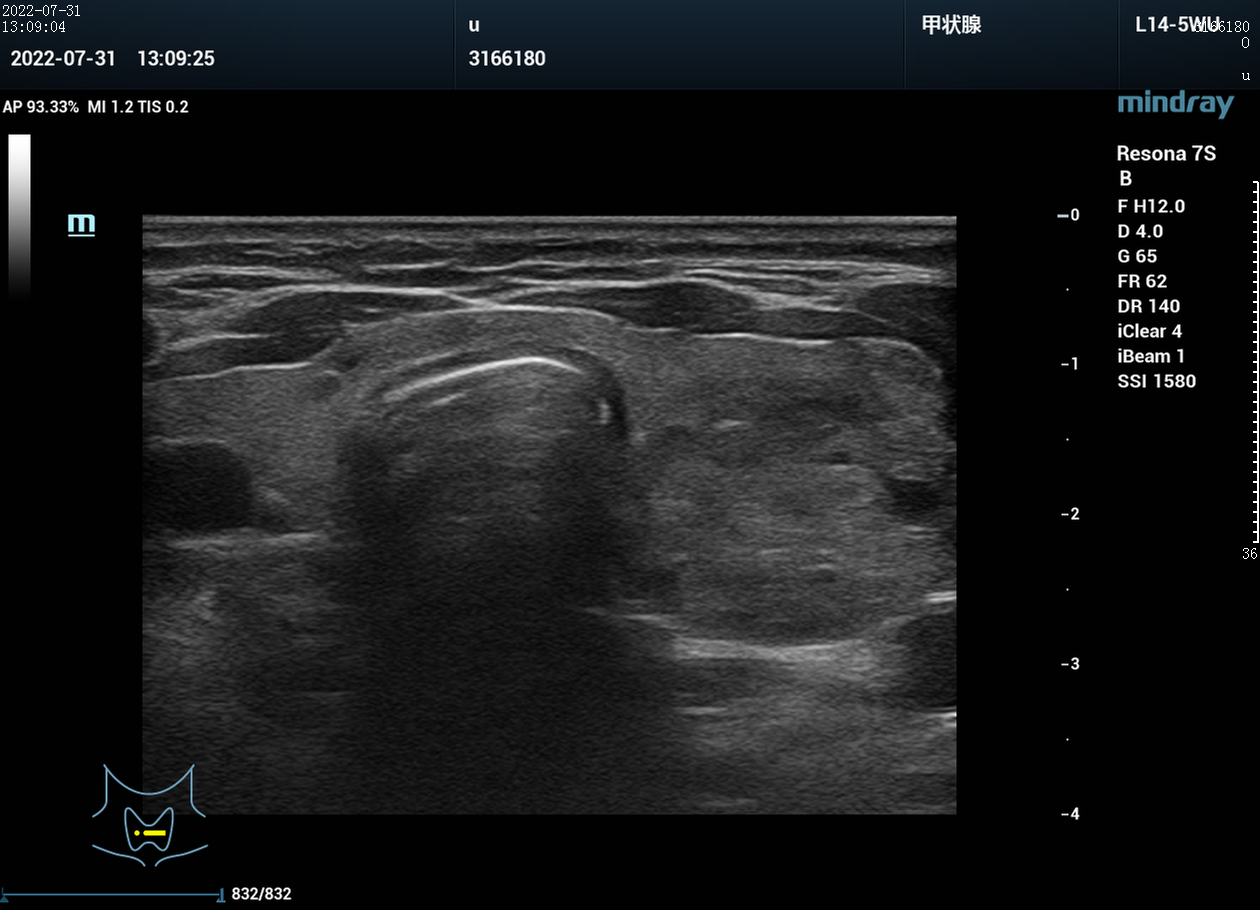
Ultrasound of the thyroid and neck.
Image 1: B-mode, transverse.
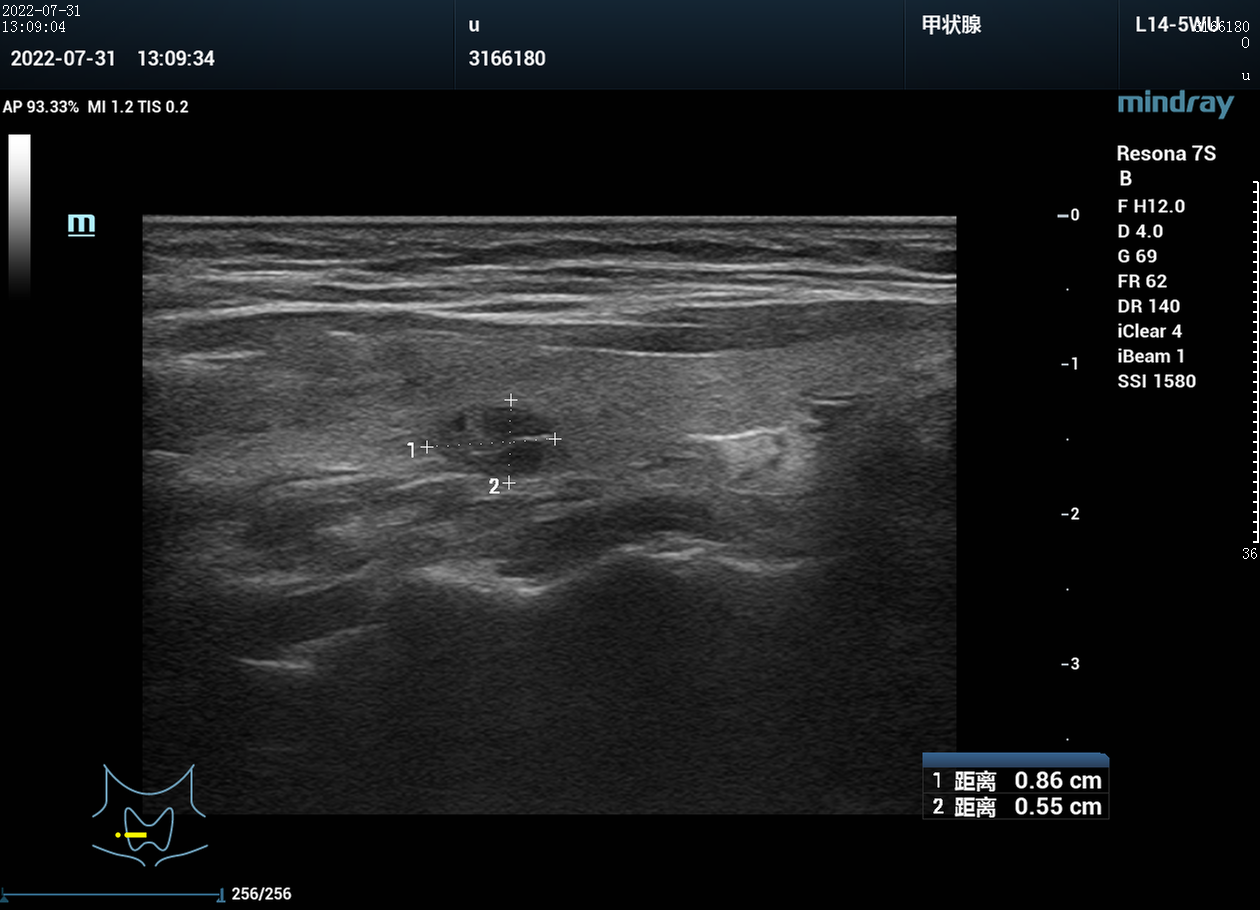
Image 2: B-mode, calipers placed.
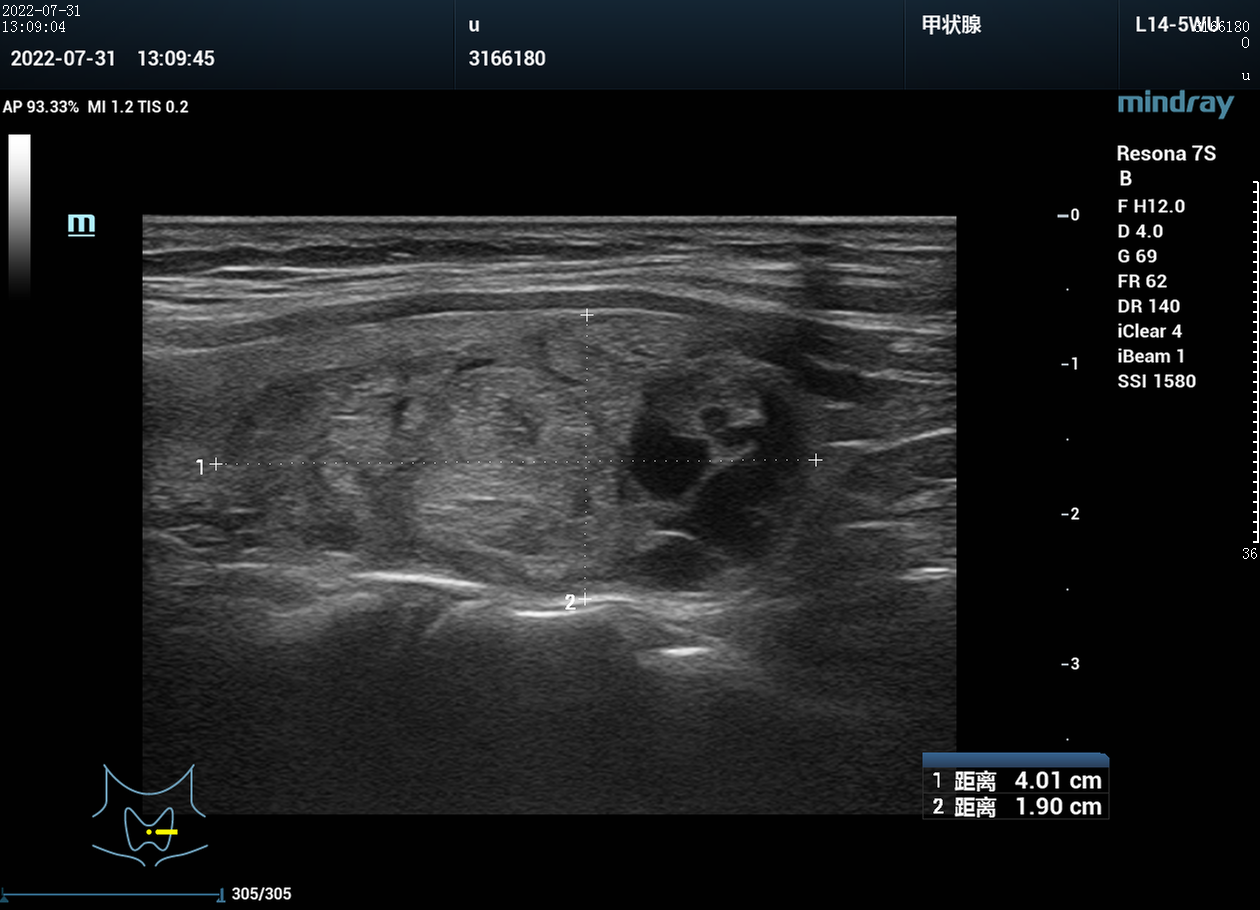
Image 3: B-mode, calipers placed.
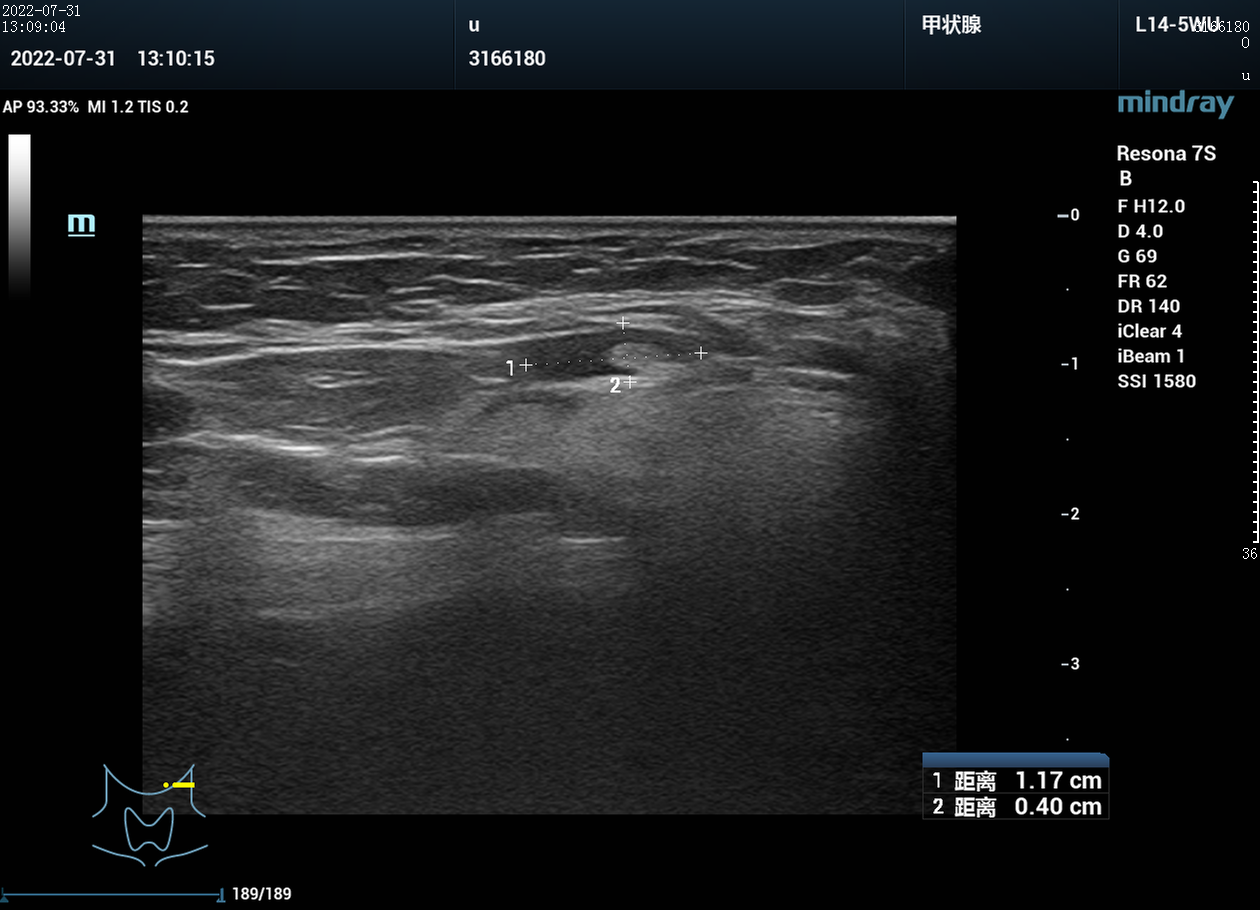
Image 4: B-mode, calipers placed.
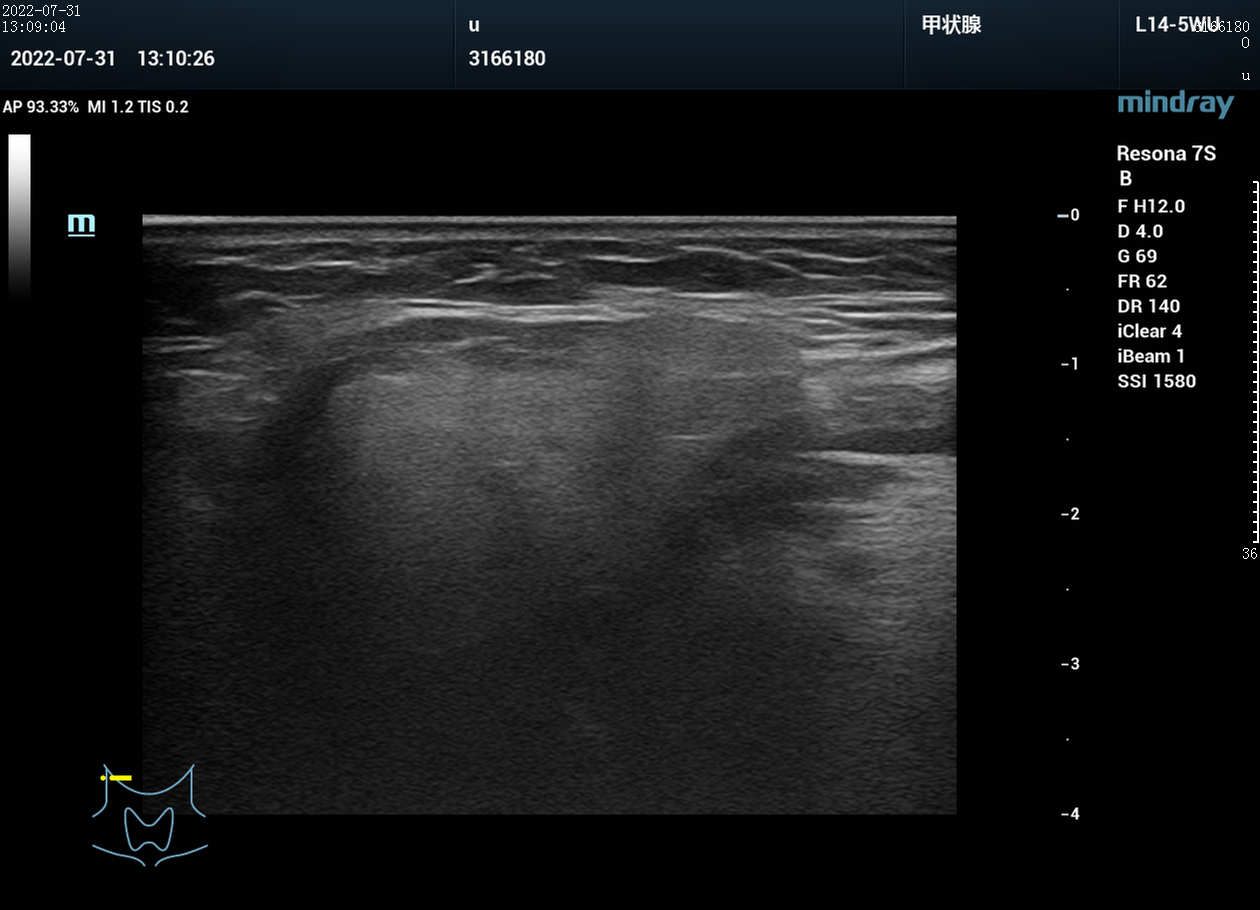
Image 5: B-mode.
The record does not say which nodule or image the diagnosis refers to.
Histology (surgical specimen): benign.